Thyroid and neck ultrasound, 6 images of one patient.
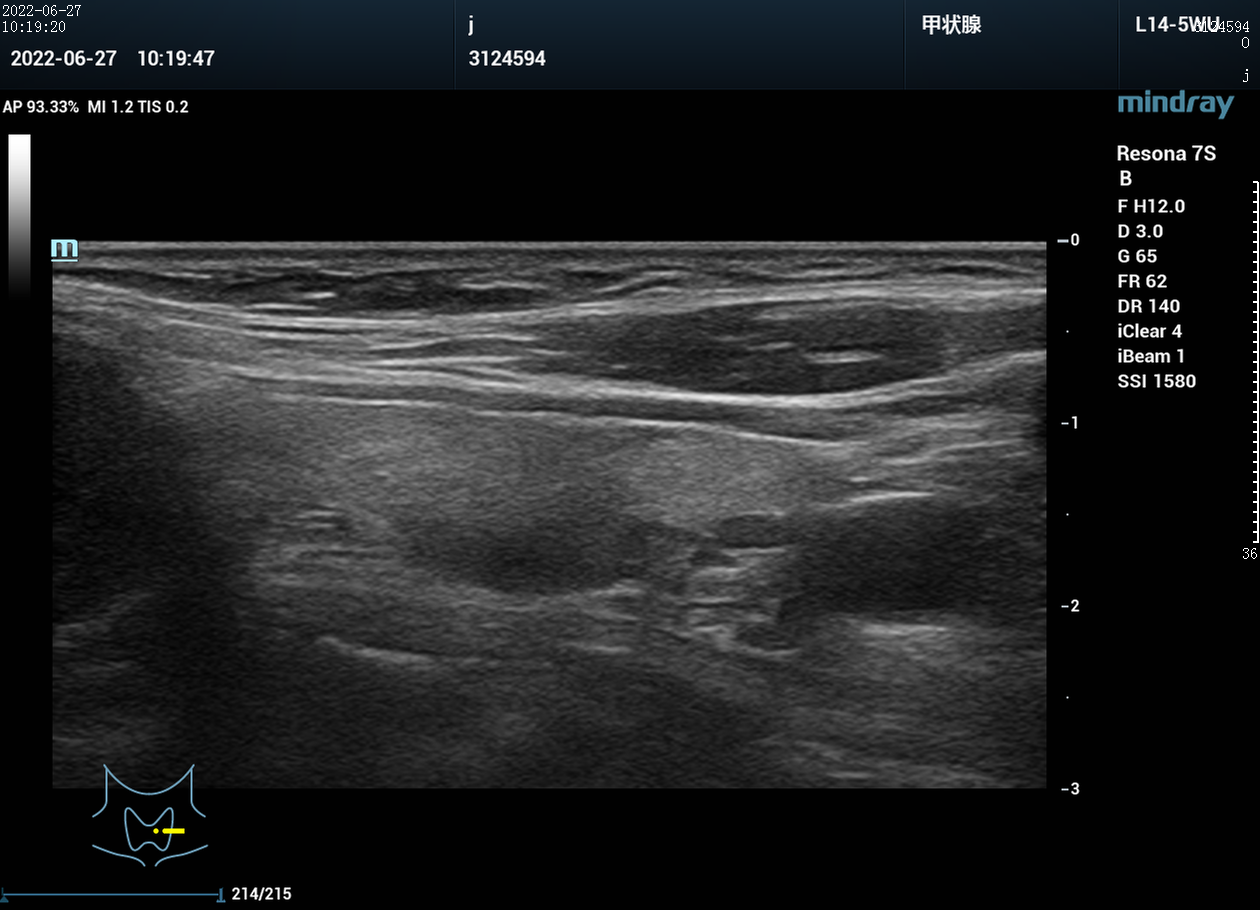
Image 1: Grey-scale.
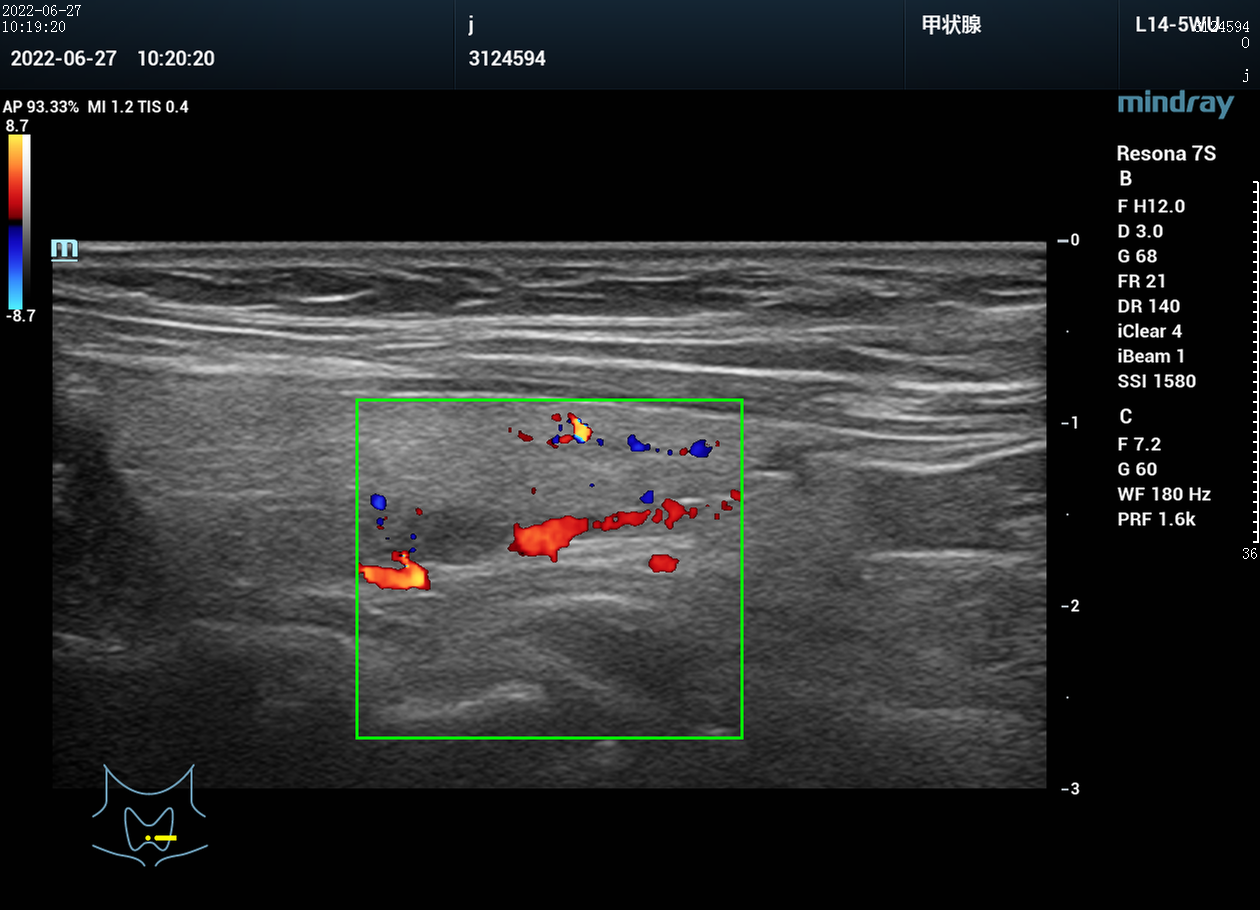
Image 2: Colour Doppler.
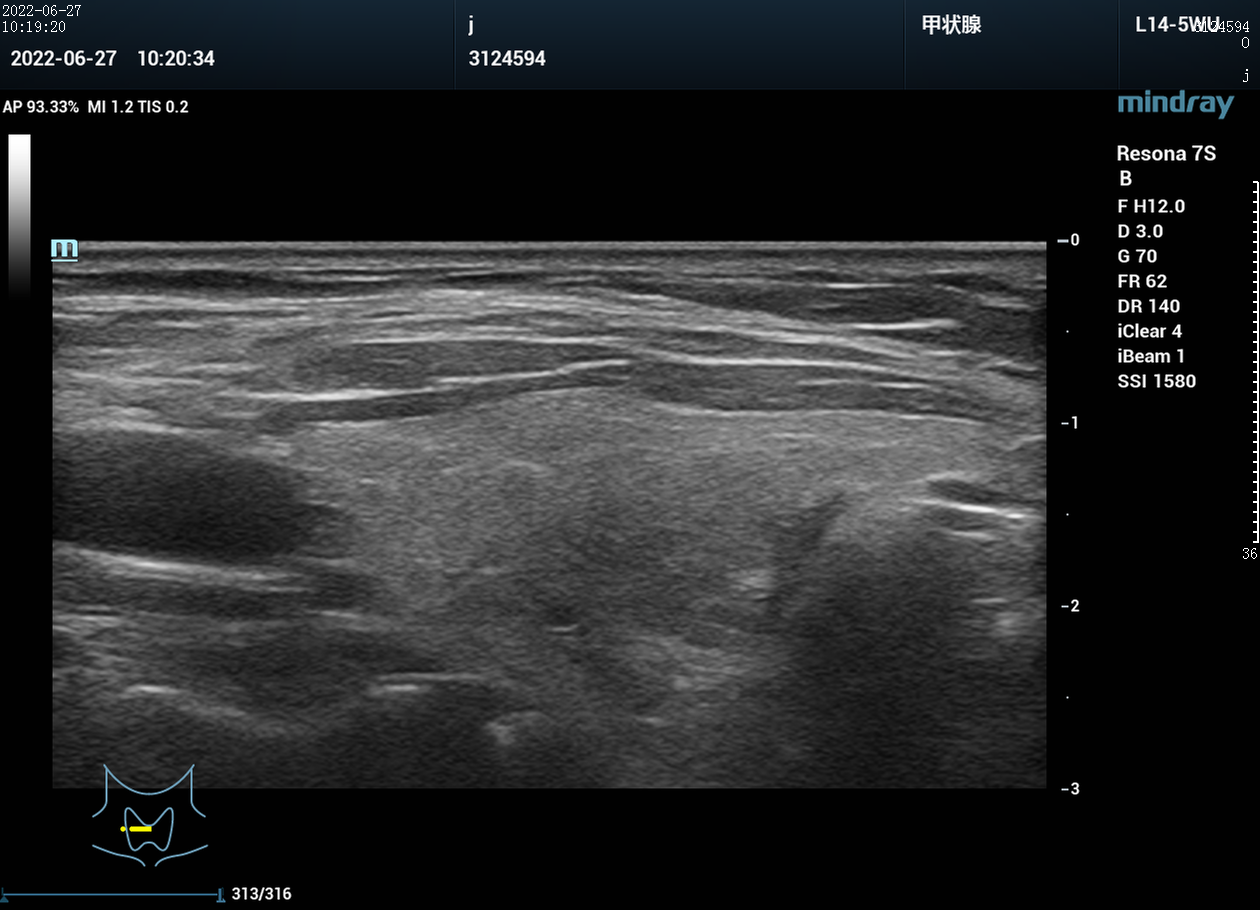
Image 3: Grey-scale.
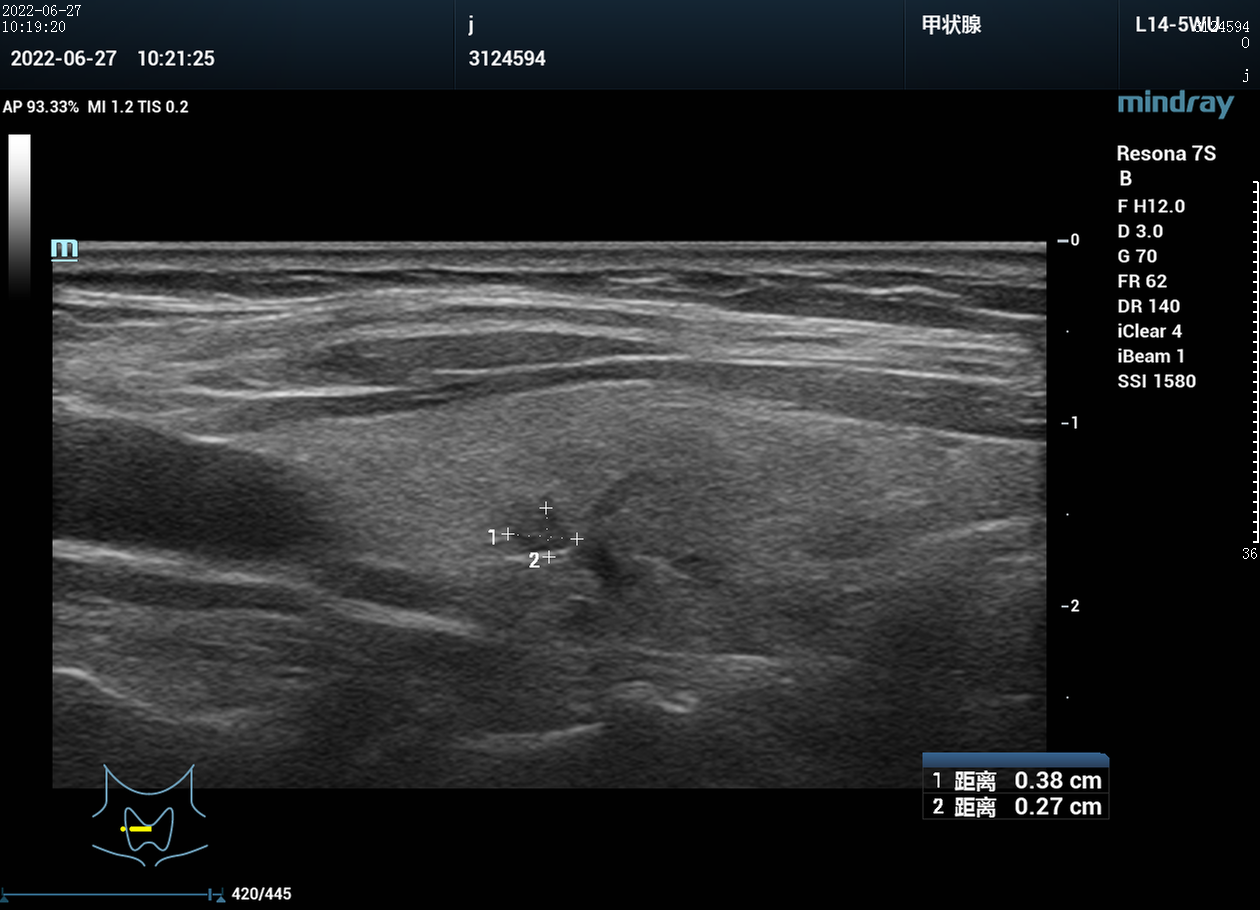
Image 4: Grey-scale, transverse, with calipers.
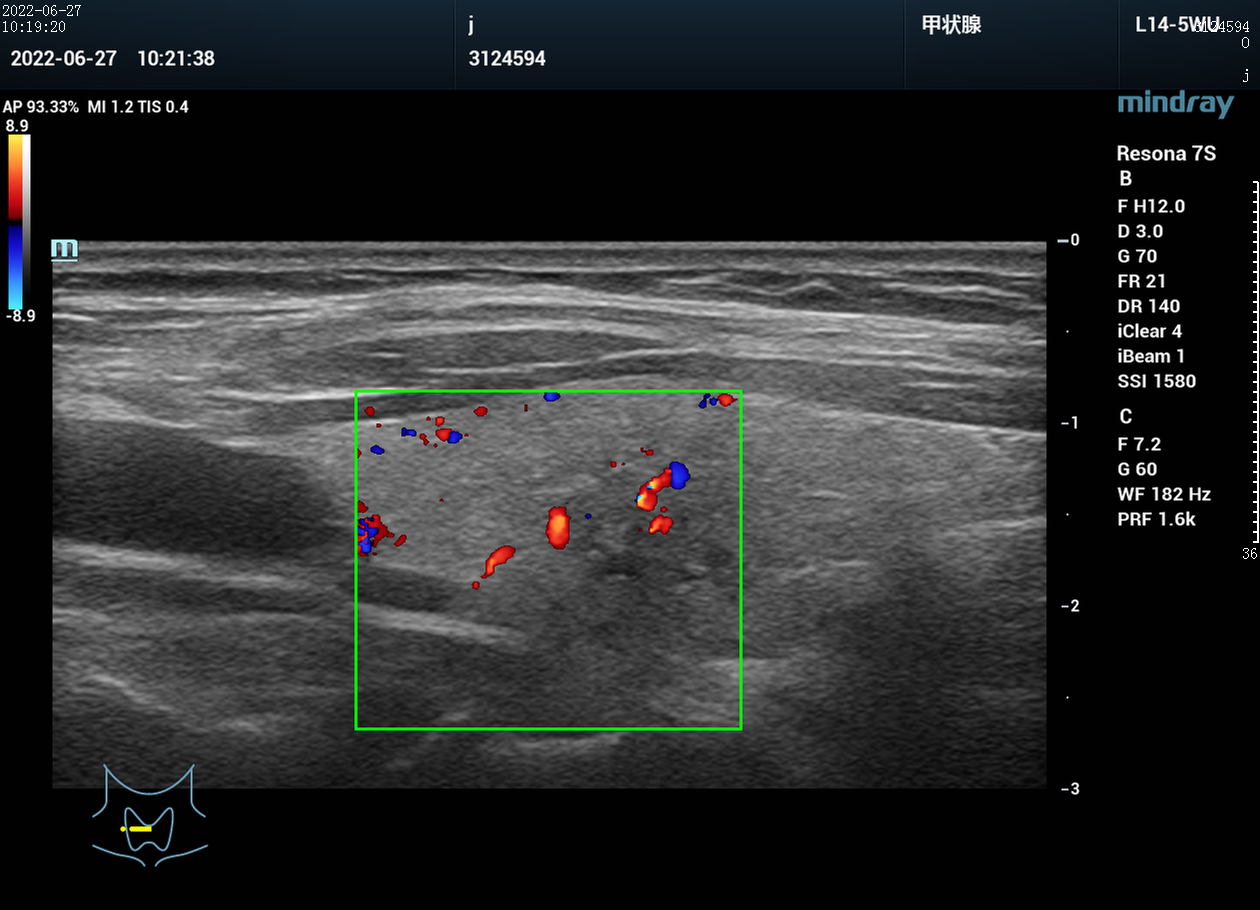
Image 5: Colour Doppler, transverse.
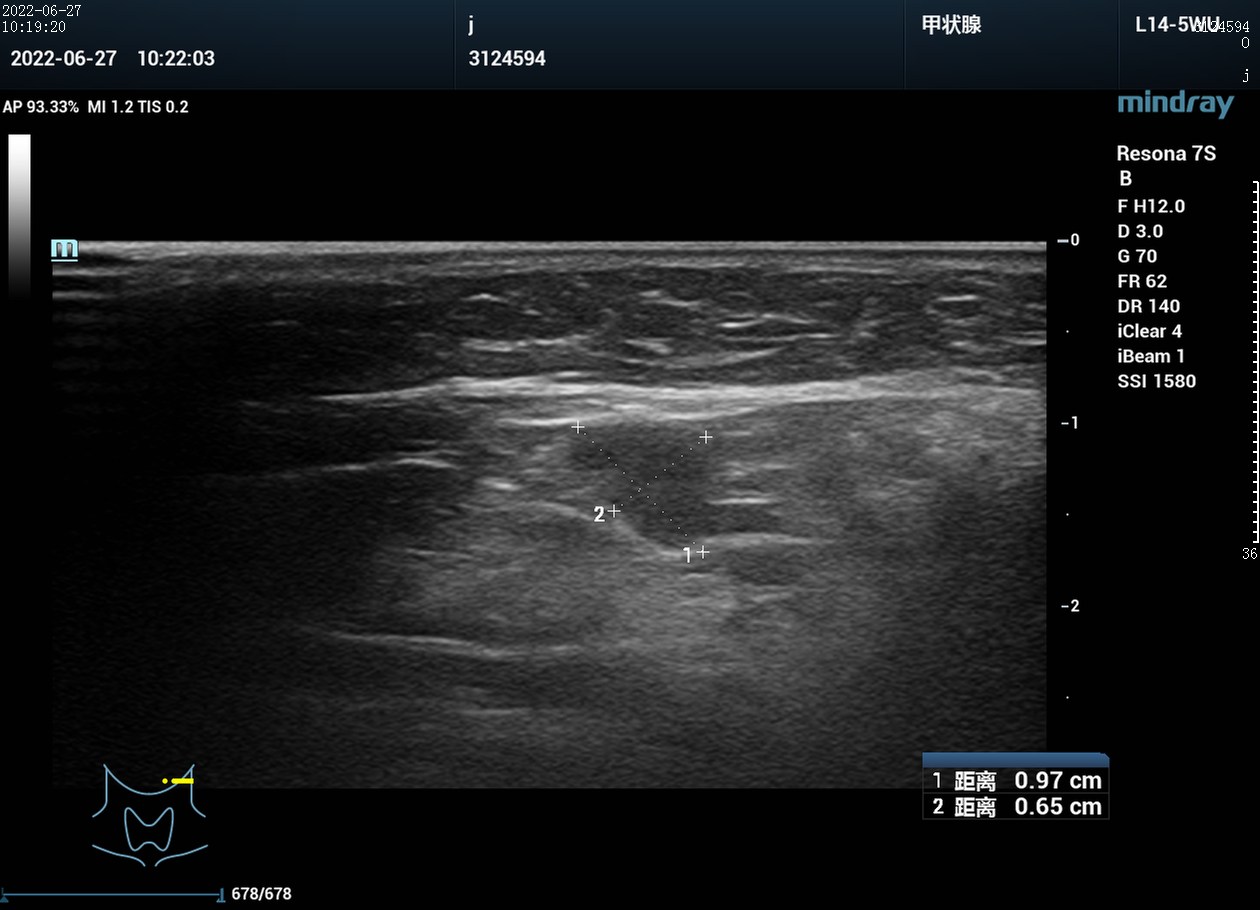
Image 6: Grey-scale, with calipers.
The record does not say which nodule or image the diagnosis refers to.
The patient had thyroid surgery, and histology showed benign disease.